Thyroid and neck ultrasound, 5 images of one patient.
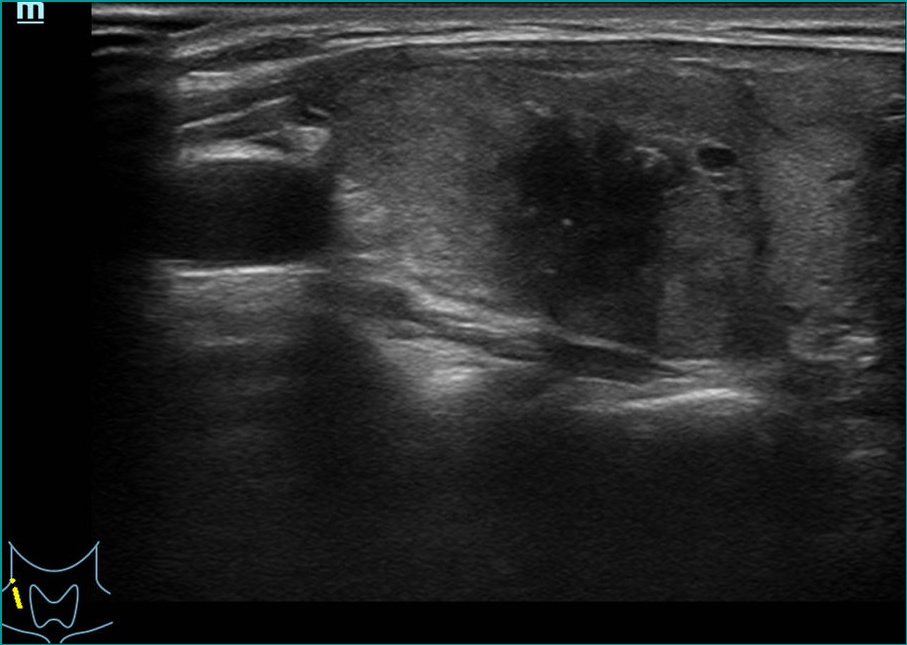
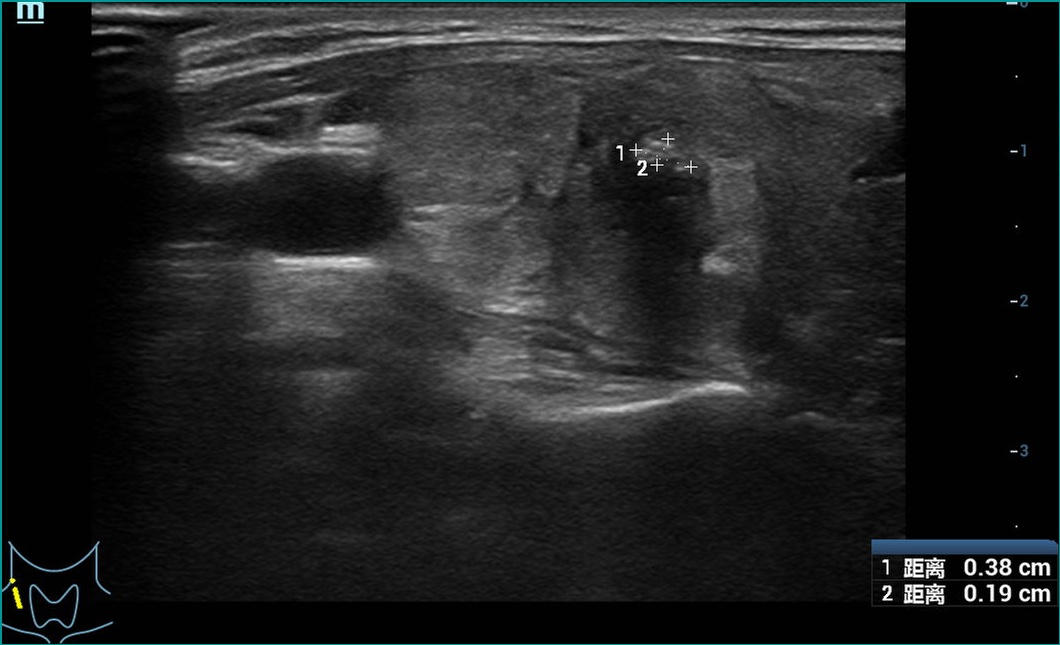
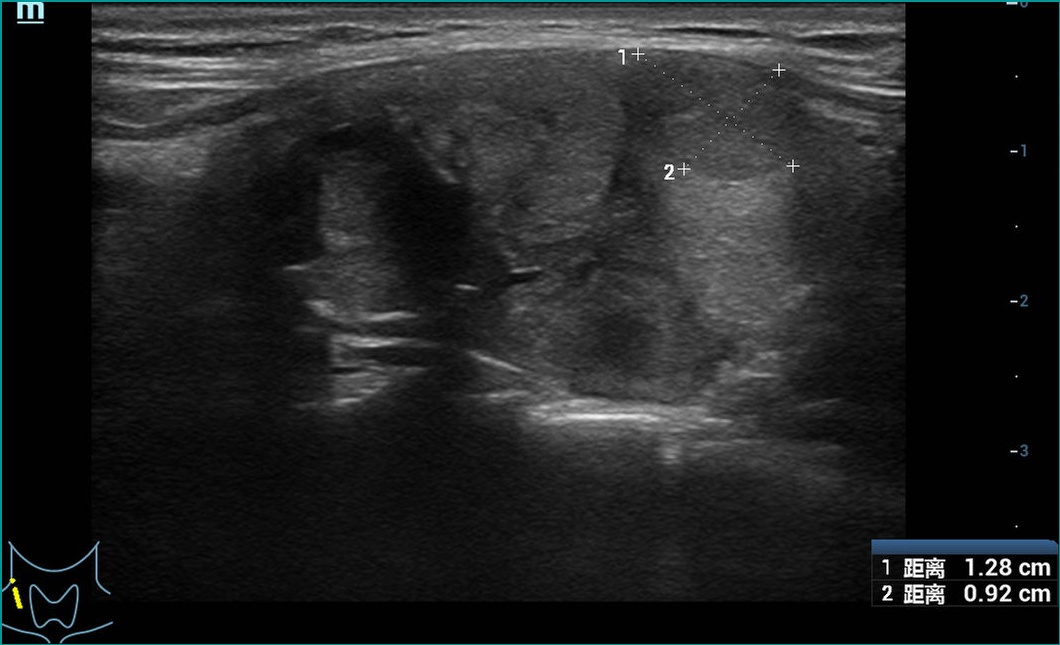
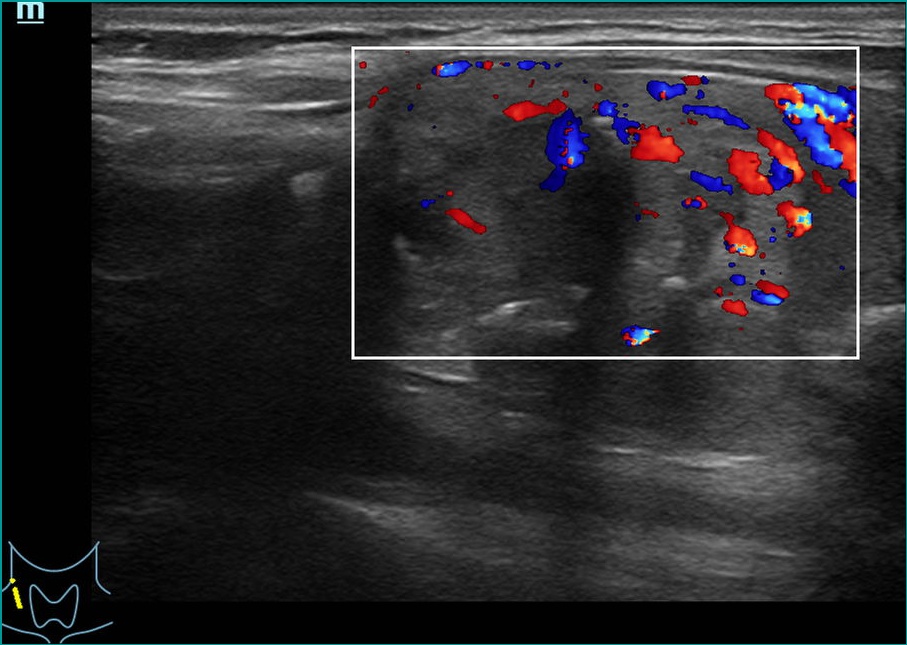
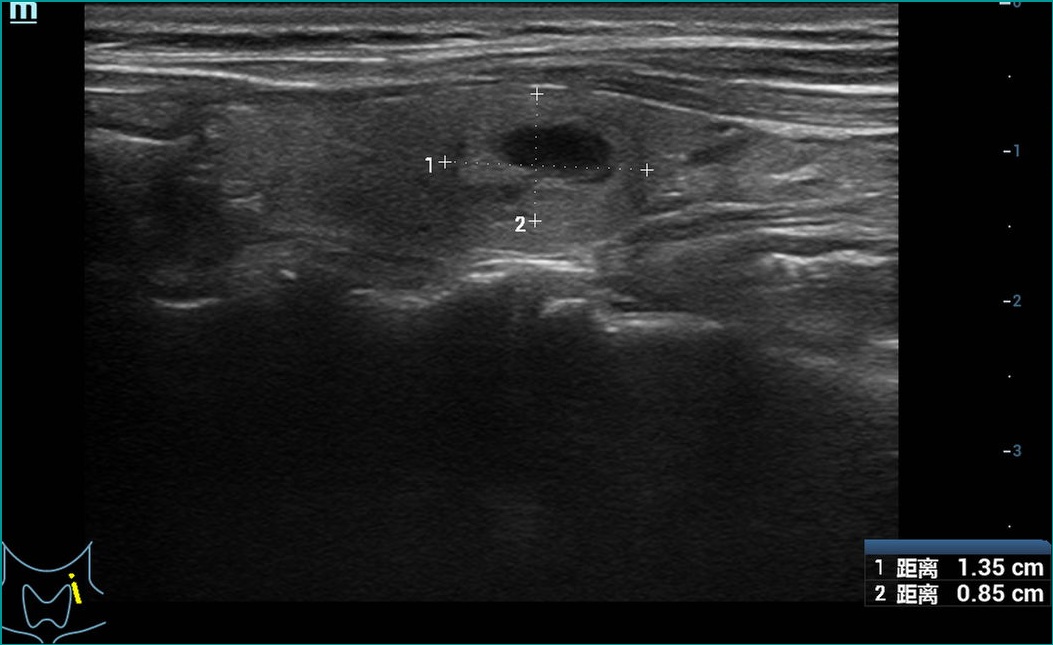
Grey-scale: images 1, 2, 3 and 5. Colour flow Doppler: image 4. Longitudinal: image 4. Calipers on images 2, 3 and 5.
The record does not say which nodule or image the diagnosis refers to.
Final histological diagnosis after thyroidectomy: benign.